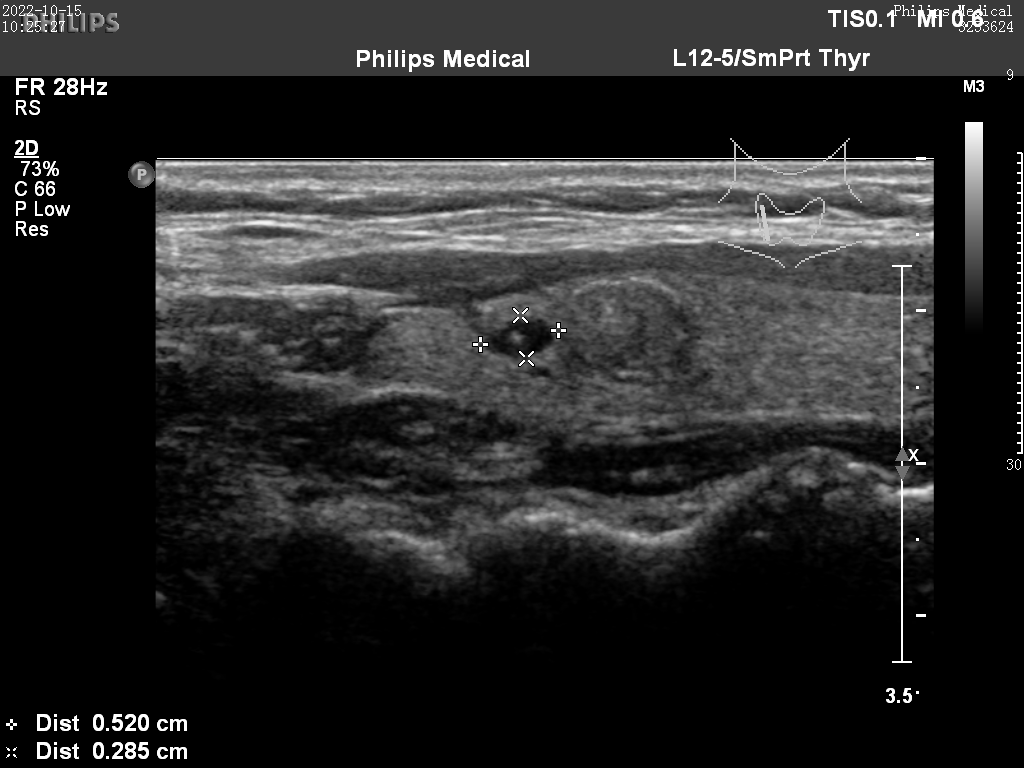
Thyroid and neck sonography.
Image 1: B-mode, longitudinal, with calipers.
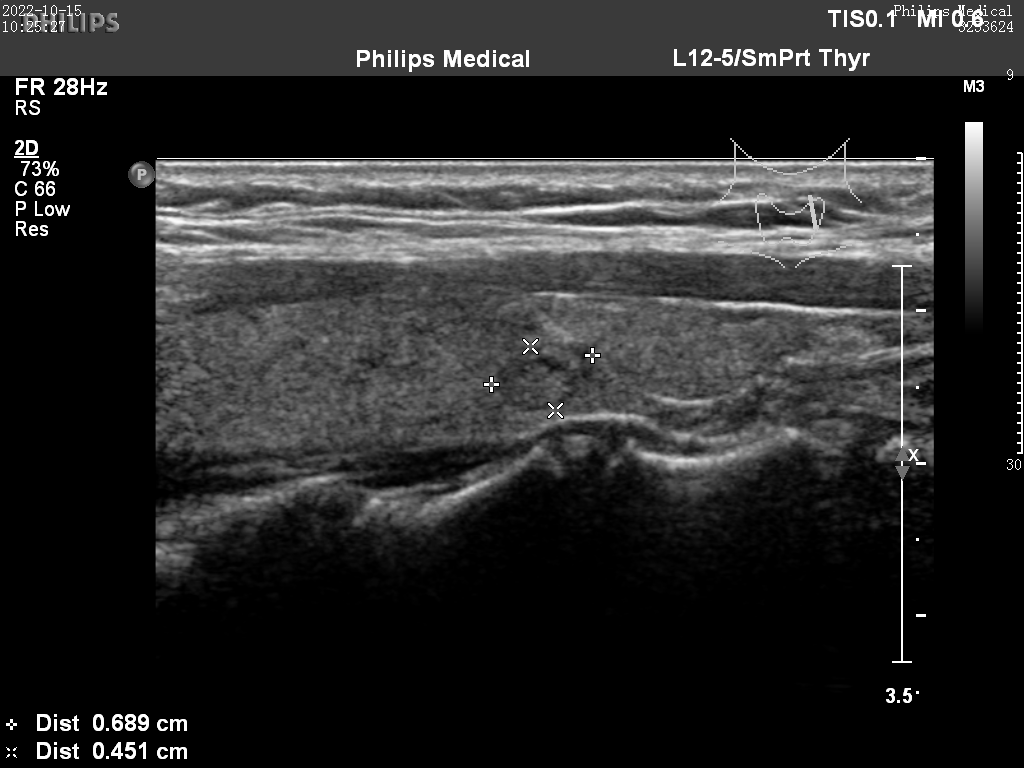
Image 2: B-mode, longitudinal, with calipers.
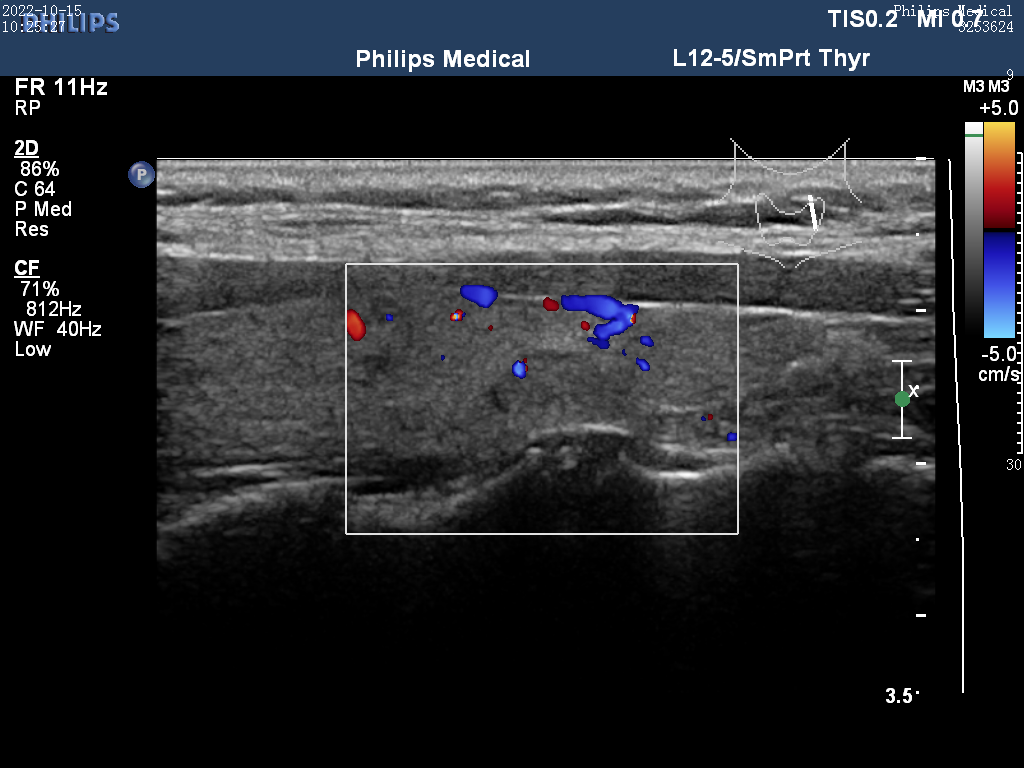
Image 3: Colour flow Doppler, longitudinal.
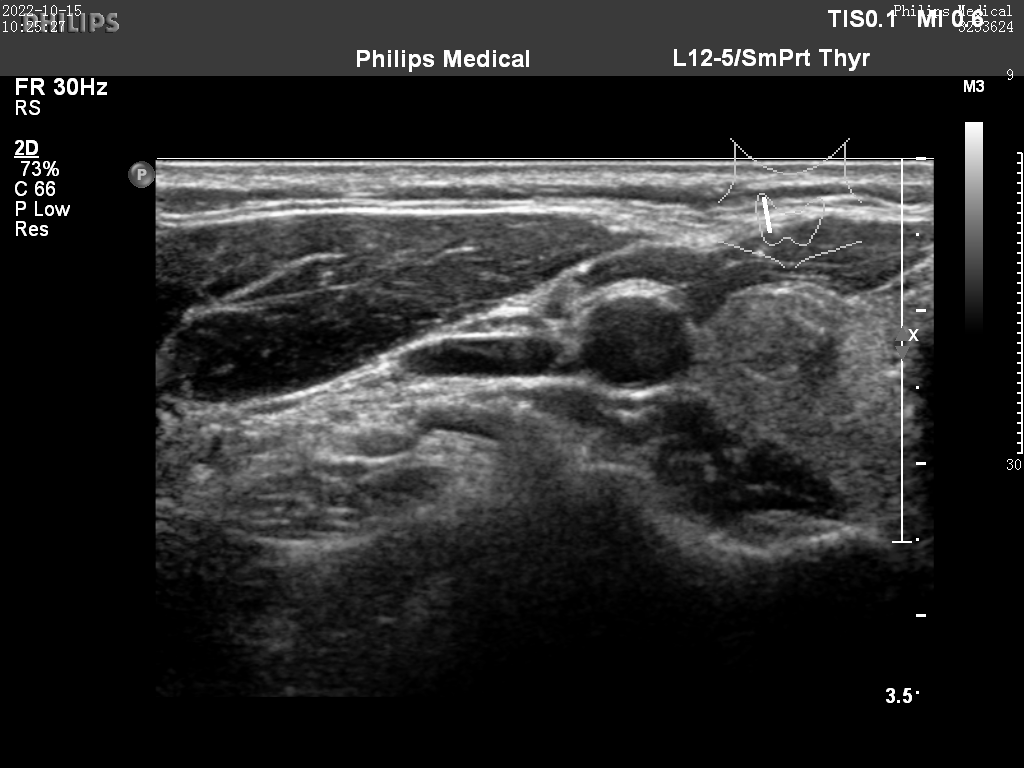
Image 4: B-mode.
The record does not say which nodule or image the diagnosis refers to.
Surgical histology: benign.